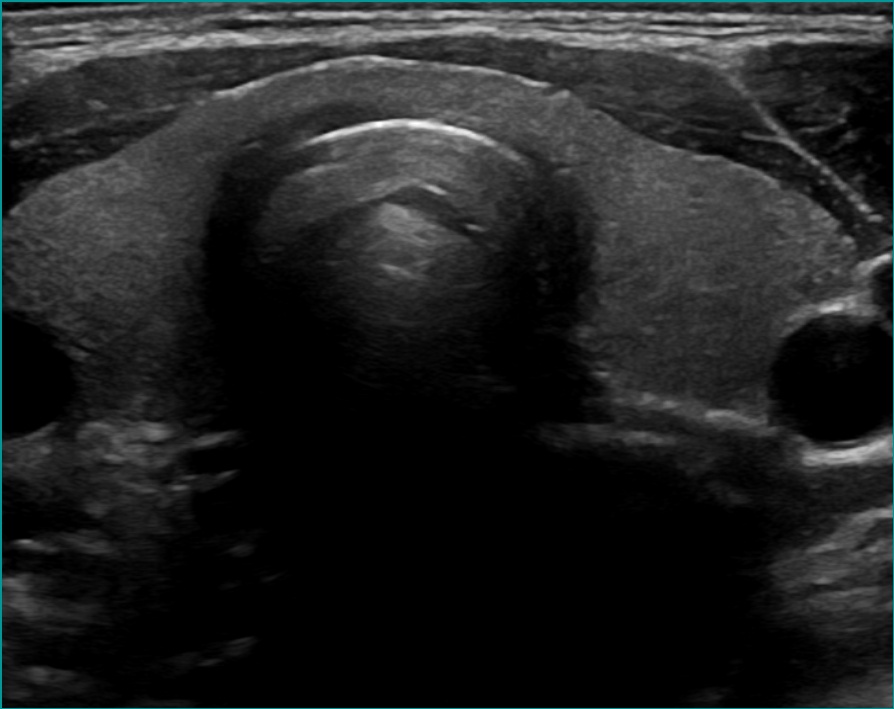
Thyroid ultrasound examination.
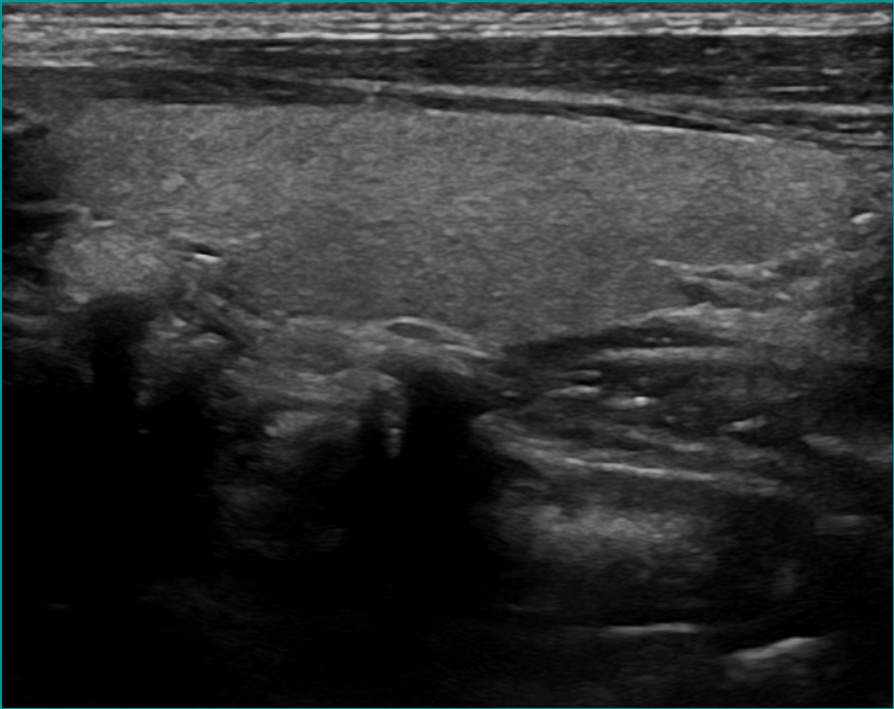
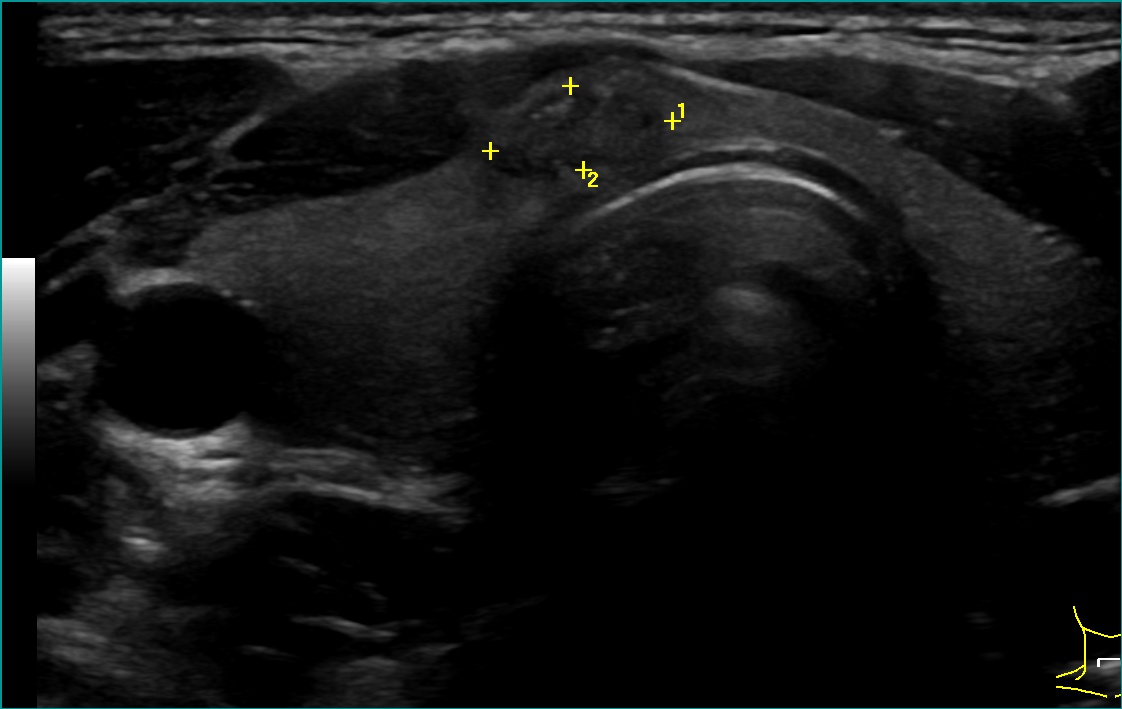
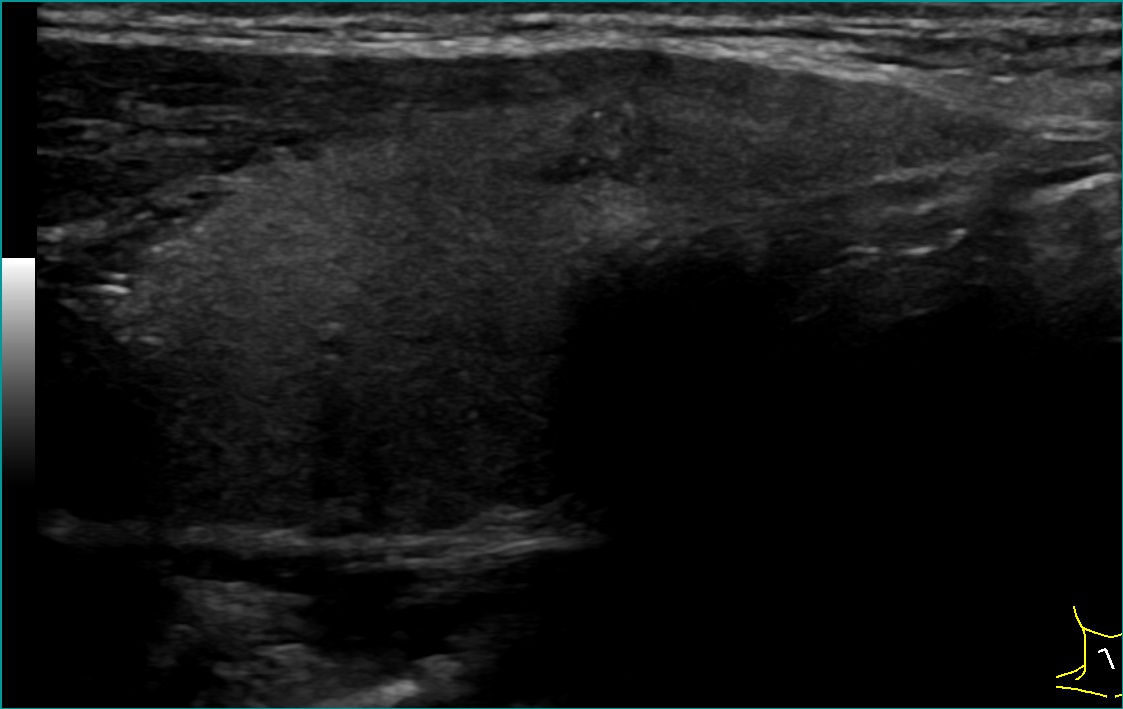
B-mode: all images. Transverse: images 1 and 3. Longitudinal: images 2 and 4. Calipers on image 3.
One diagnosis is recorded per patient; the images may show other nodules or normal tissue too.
Postoperative pathology: malignant.